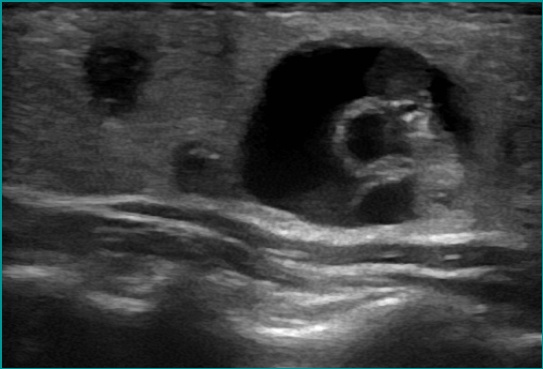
Neck ultrasound for thyroid disease.
Image 1: B-mode.
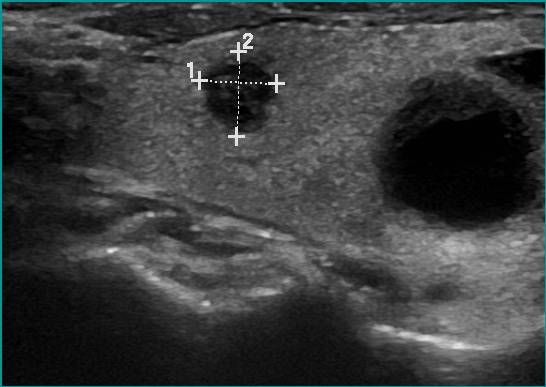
Image 2: B-mode, calipers placed.
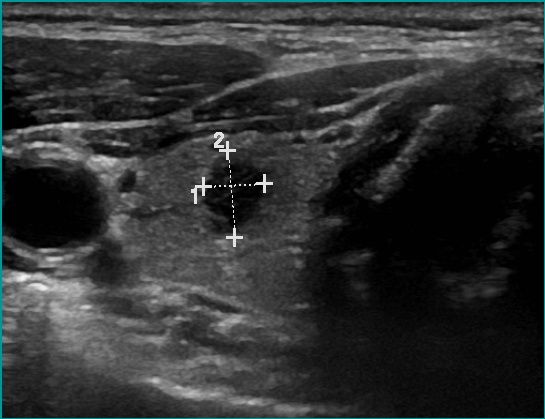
Image 3: B-mode, transverse, calipers placed.
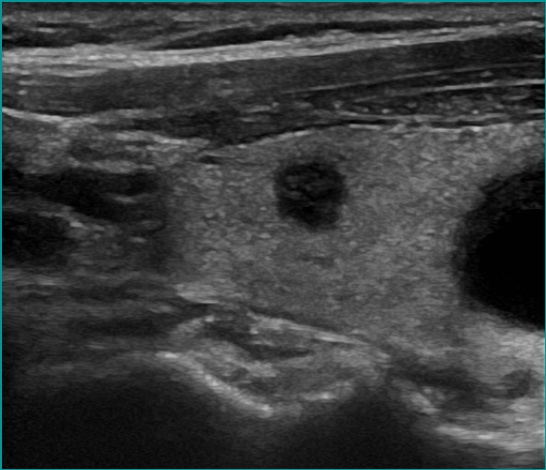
Image 4: B-mode, transverse.
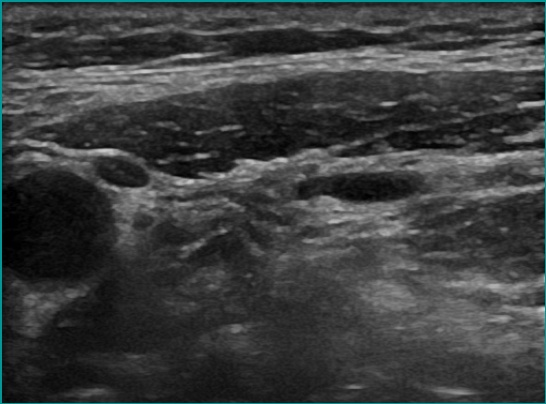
Image 5: B-mode.
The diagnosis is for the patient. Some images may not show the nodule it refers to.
Postoperative pathology: malignant.